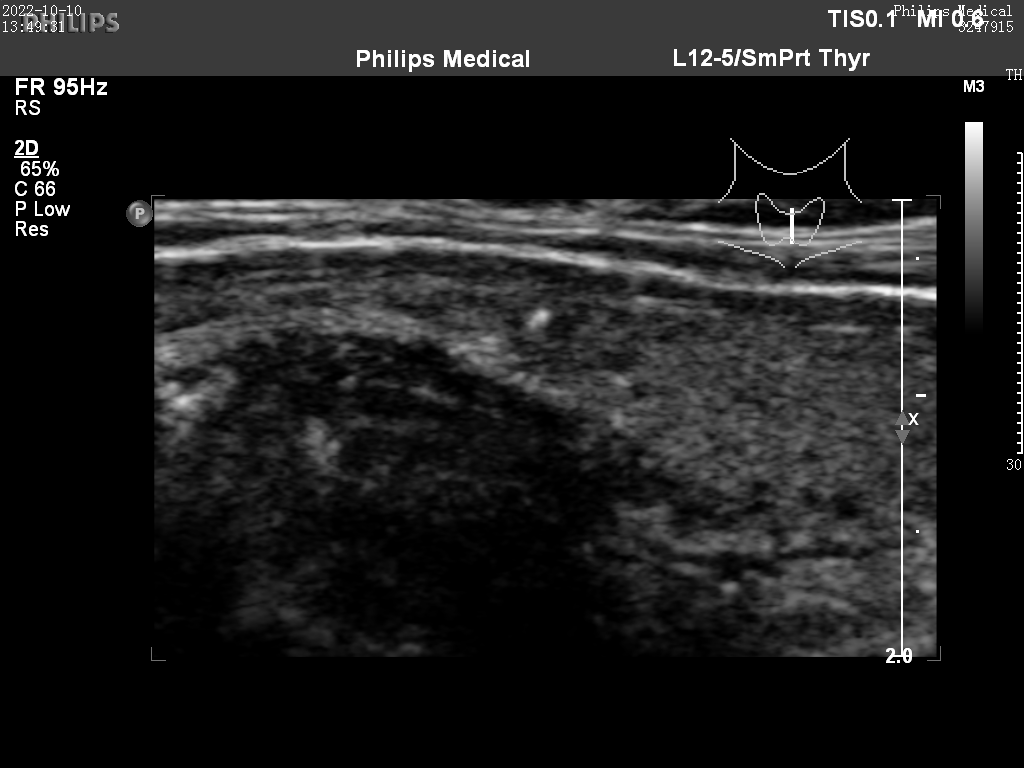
Ultrasound of the thyroid gland.
Image 1: B-mode, longitudinal.
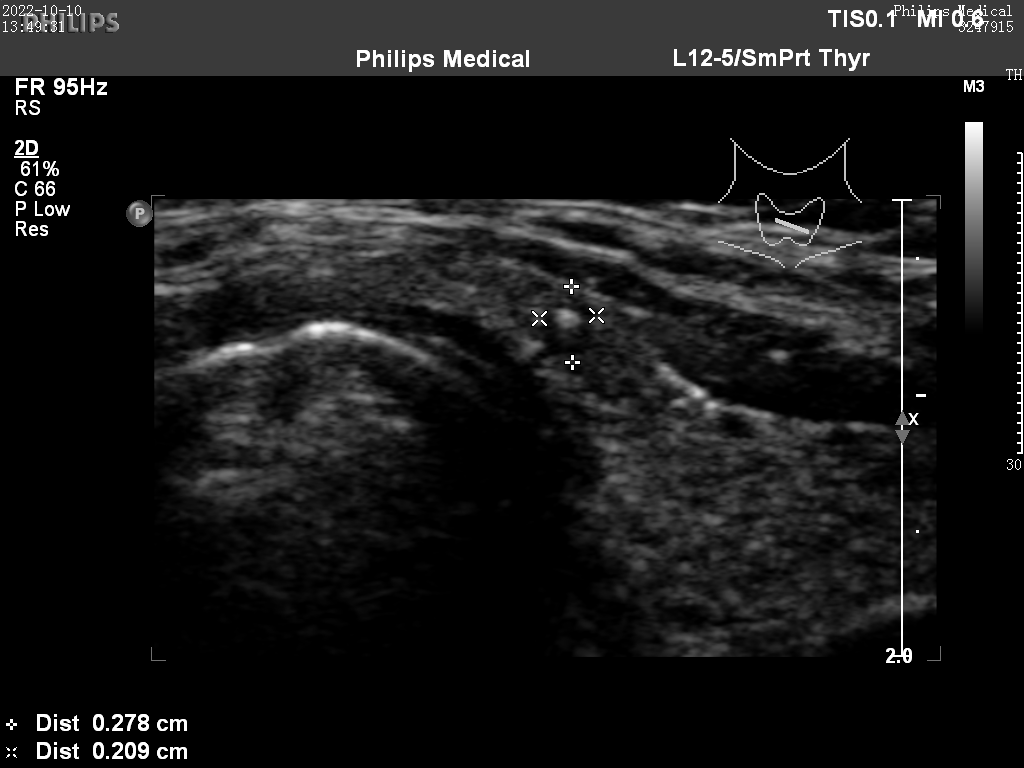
Image 2: B-mode, transverse, with calipers.
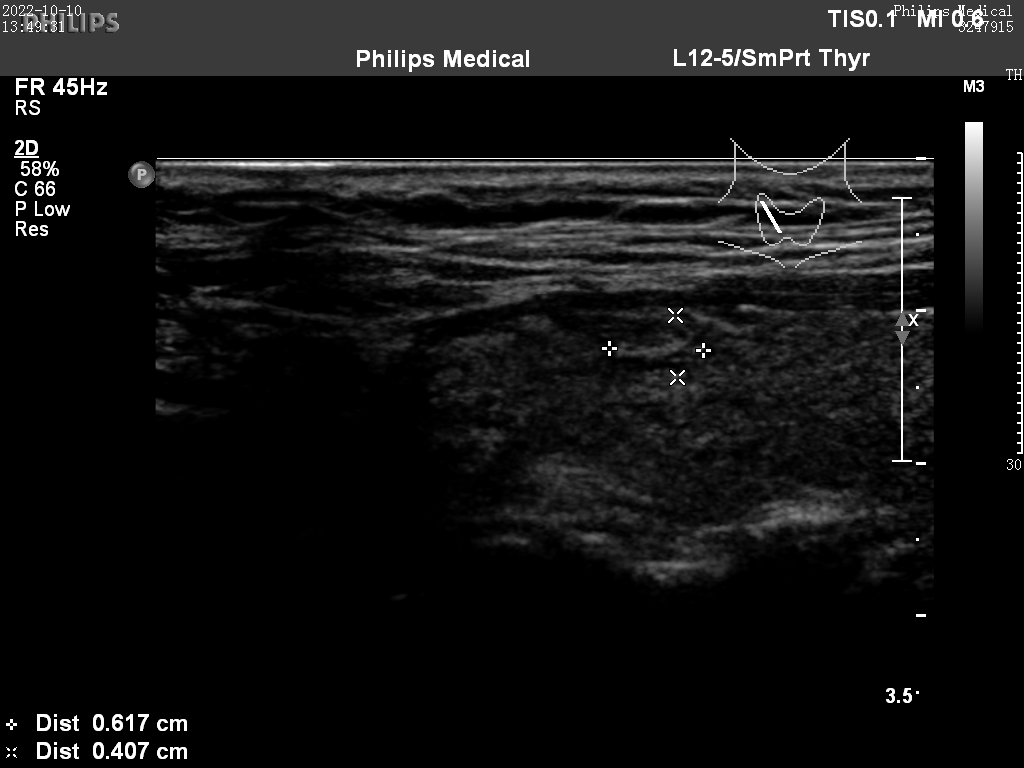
Image 3: B-mode, longitudinal, with calipers.
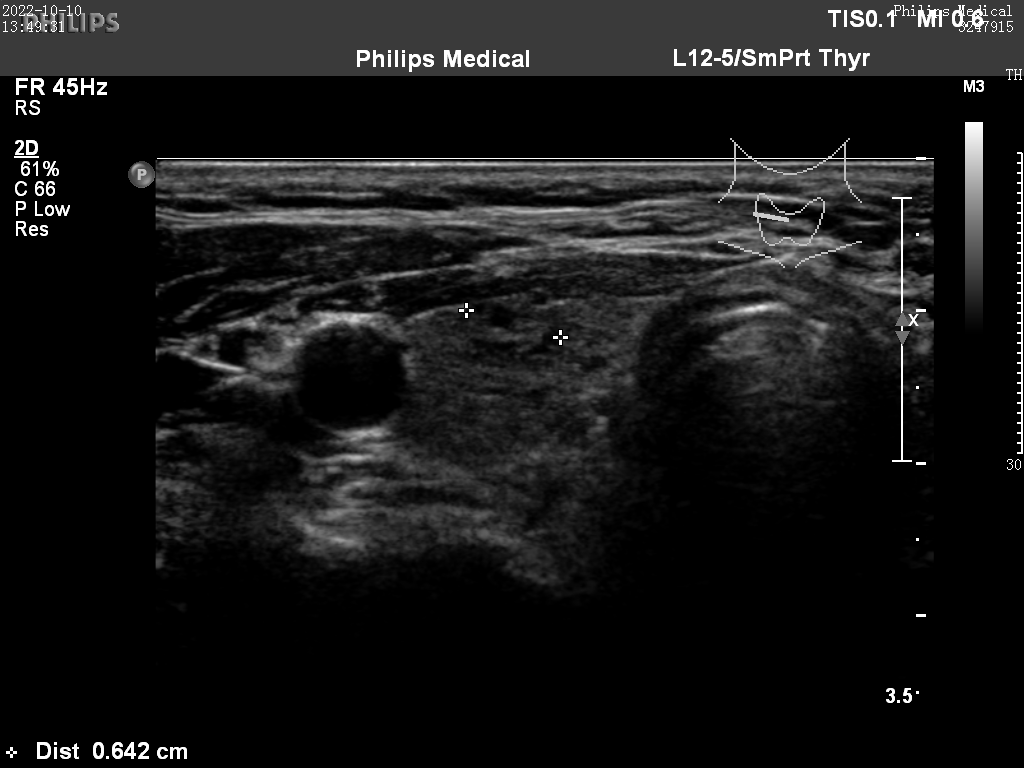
Image 4: B-mode, transverse, with calipers.
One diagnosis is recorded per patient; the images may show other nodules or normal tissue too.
The thyroid tissue removed at surgery was benign on histology.